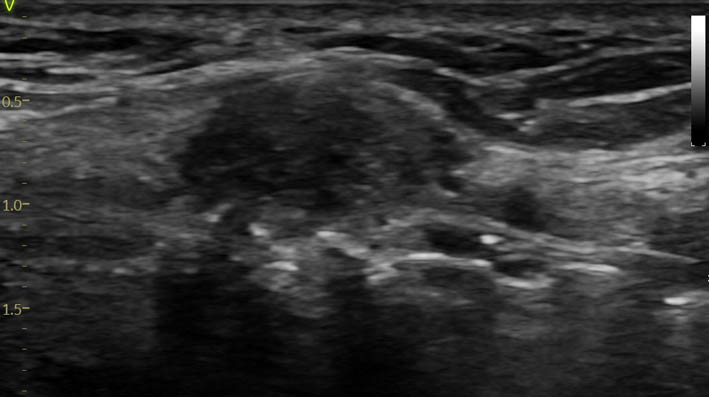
Thyroid and neck sonography.
Image 1: B-mode.
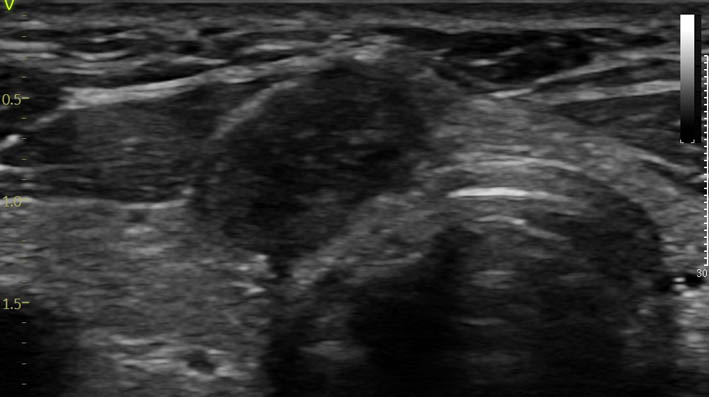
Image 2: B-mode, transverse.
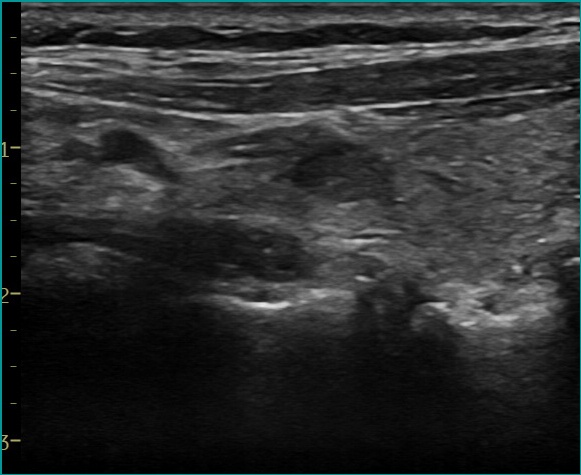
Image 3: B-mode.
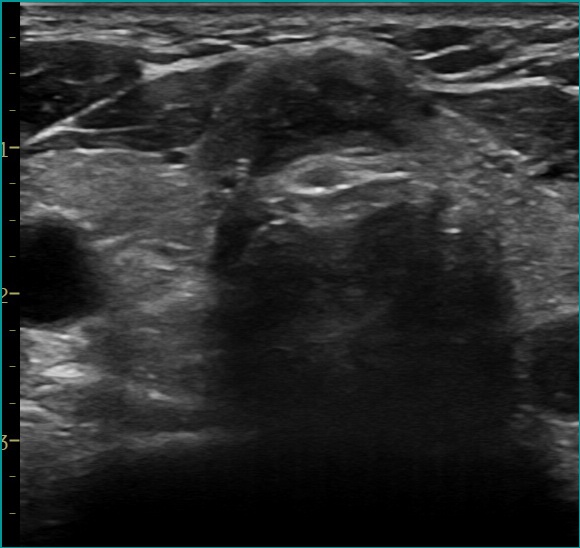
Image 4: B-mode, transverse.
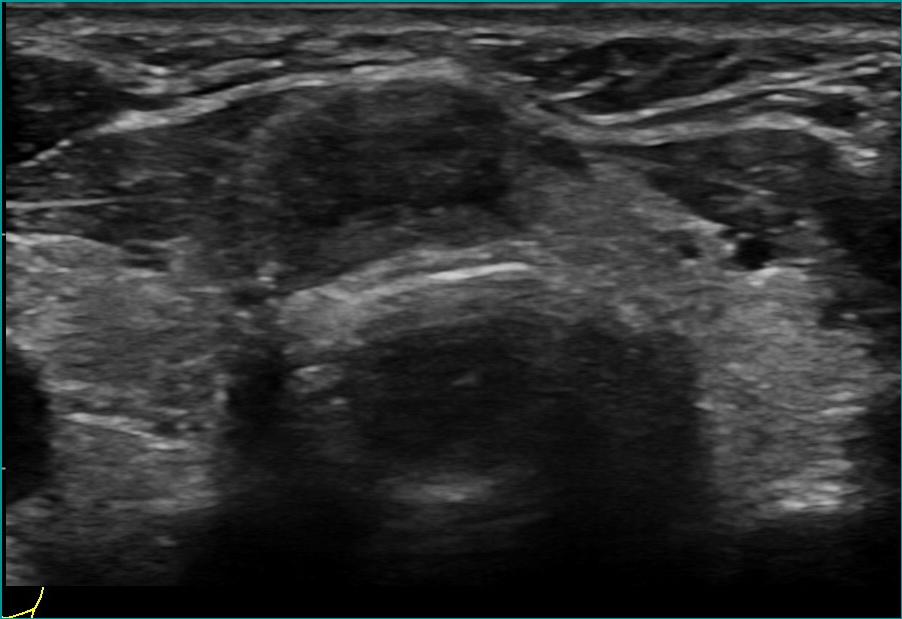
Image 5: B-mode, transverse.
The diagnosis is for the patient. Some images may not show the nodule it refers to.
Surgical histology: malignant.